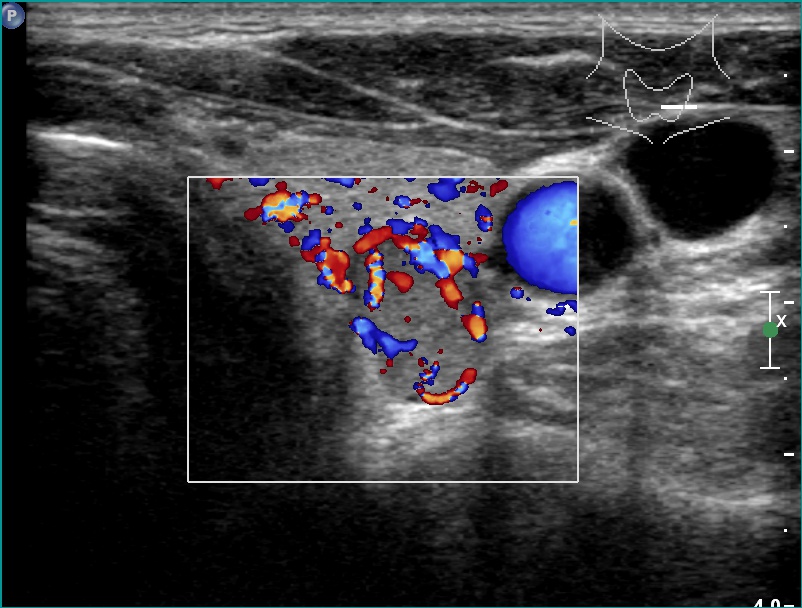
Ultrasound of the thyroid and neck.
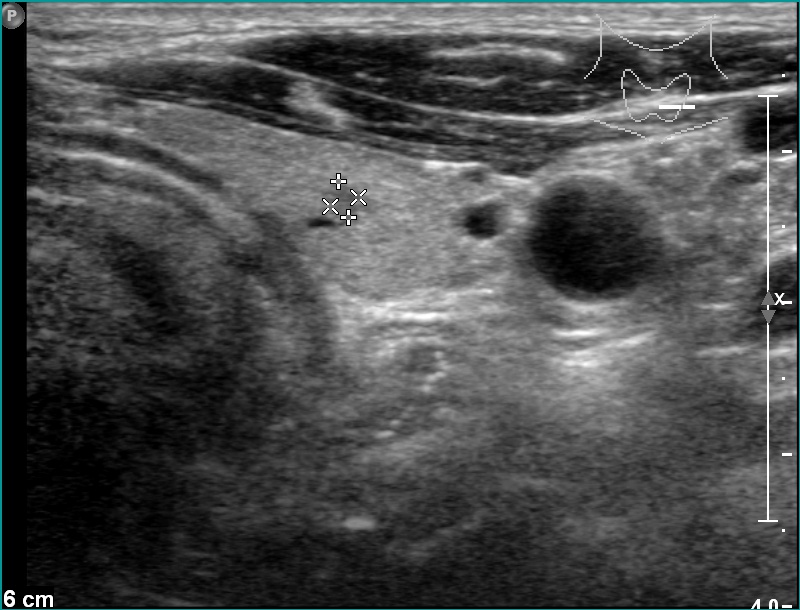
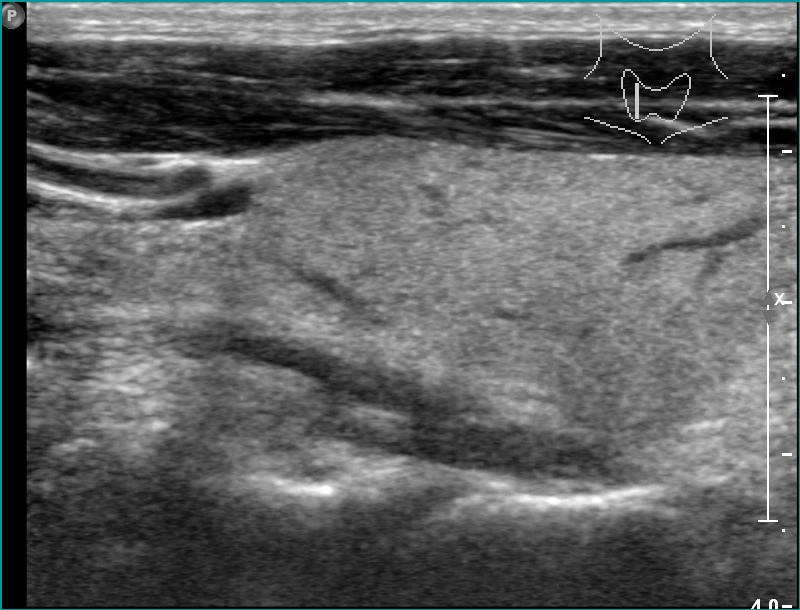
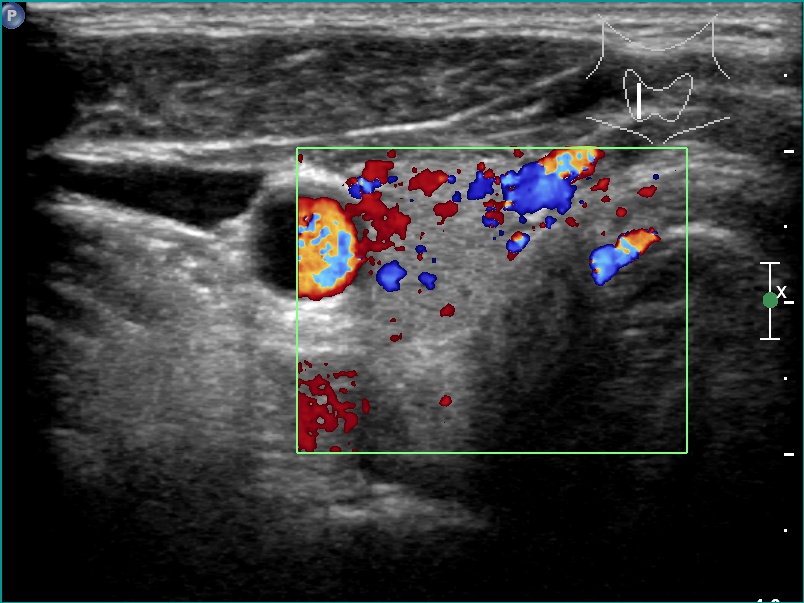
Grey-scale: images 2 and 3. Colour Doppler: images 1 and 4. Transverse: images 1 and 2. Longitudinal: image 3. Calipers are placed on image 2.
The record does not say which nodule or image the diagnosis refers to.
Final histological diagnosis after thyroidectomy: malignant.